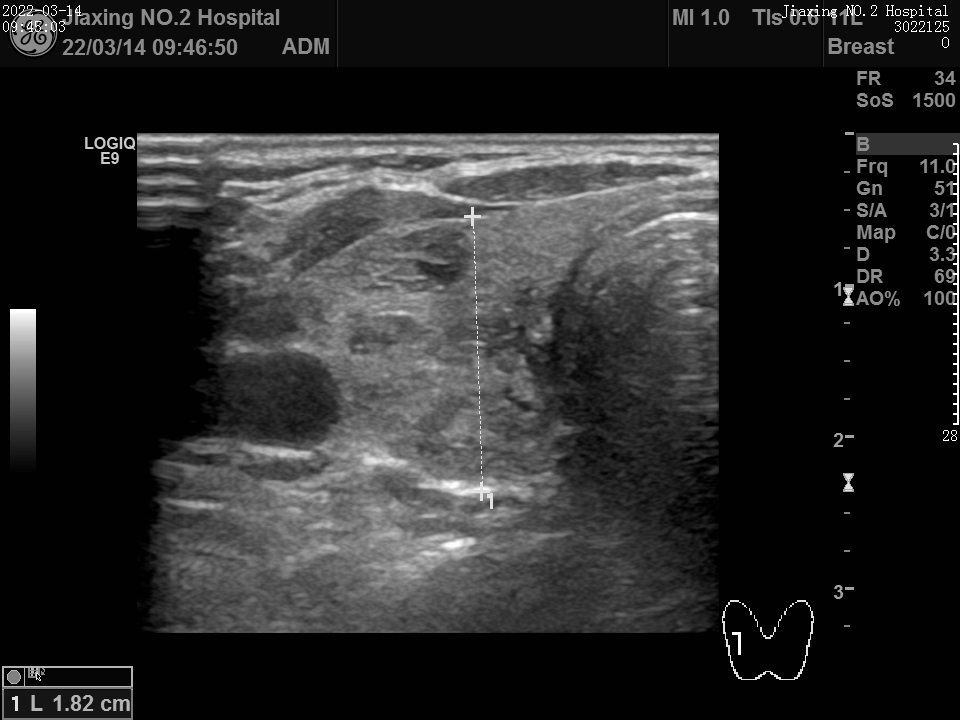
Ultrasound of the thyroid and neck.
Image 1: B-mode, transverse, calipers placed.
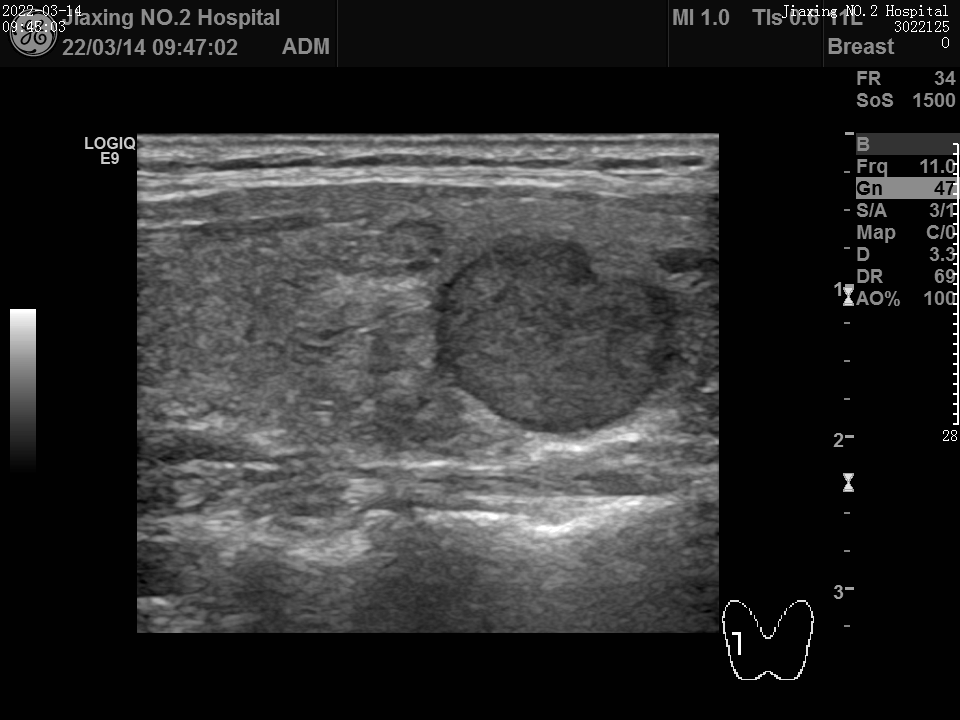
Image 2: B-mode.
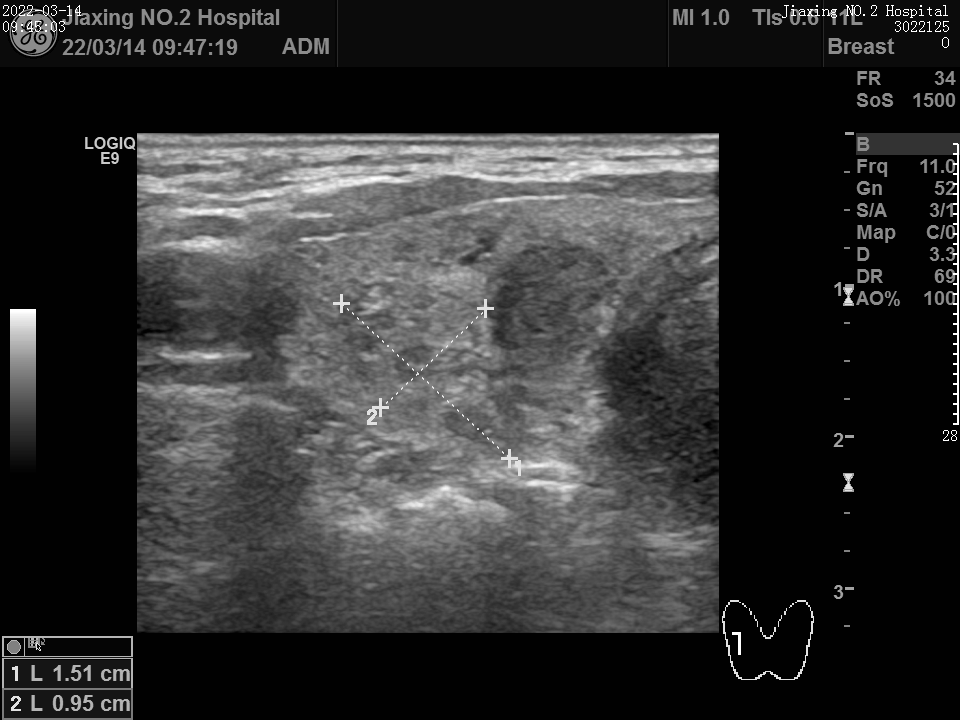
Image 3: B-mode, calipers placed.
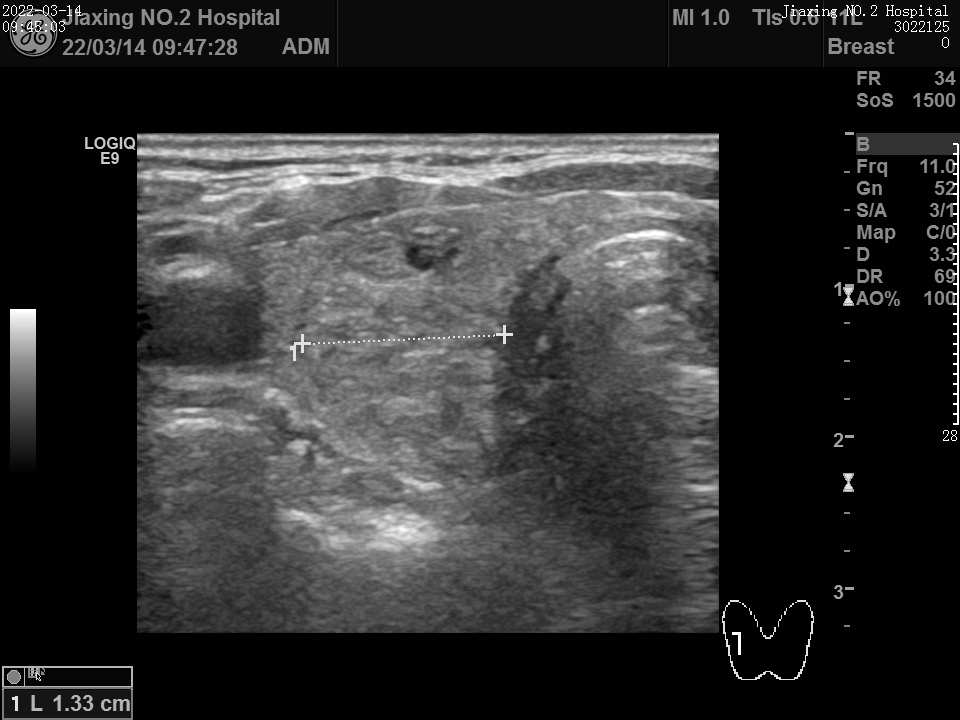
Image 4: B-mode, calipers placed.
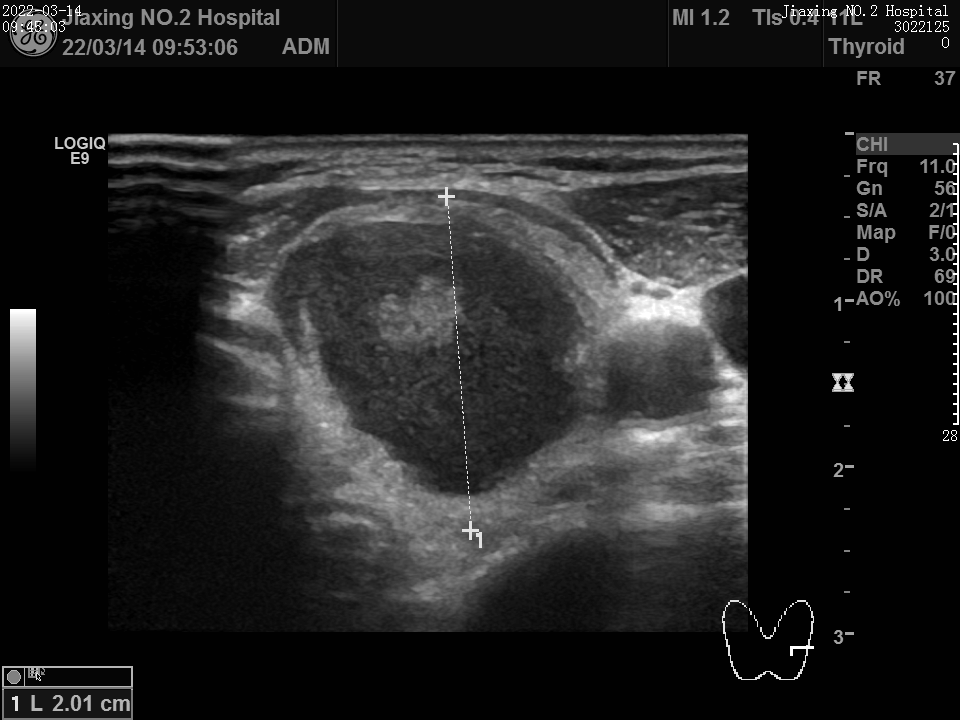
Image 5: B-mode, calipers placed.
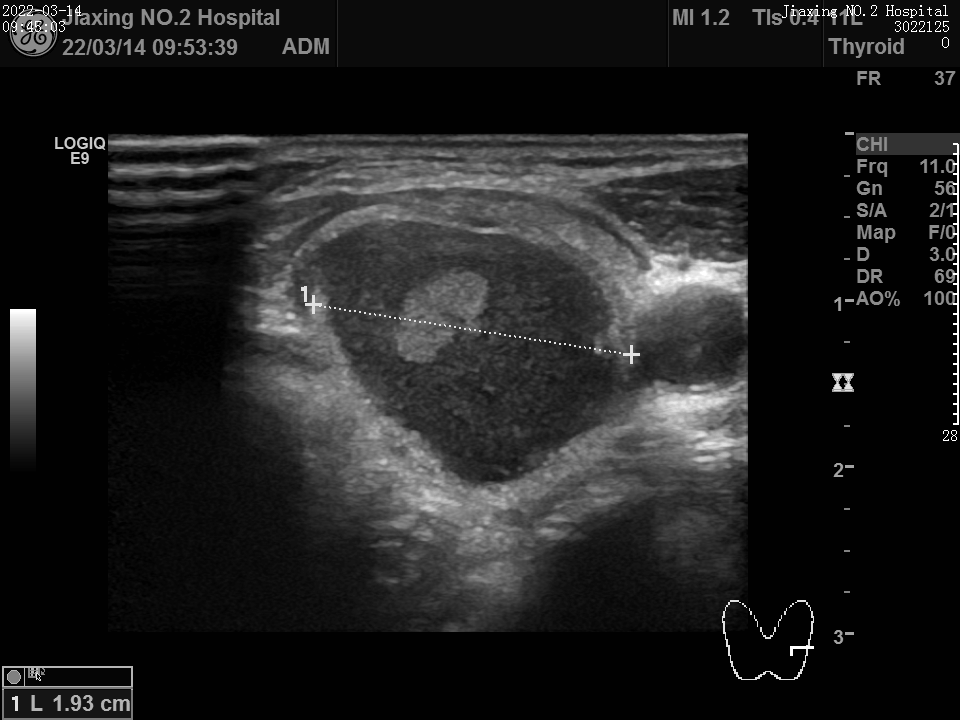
Image 6: B-mode, calipers placed.
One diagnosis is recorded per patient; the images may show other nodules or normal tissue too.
The patient had thyroid surgery, and histology showed benign disease.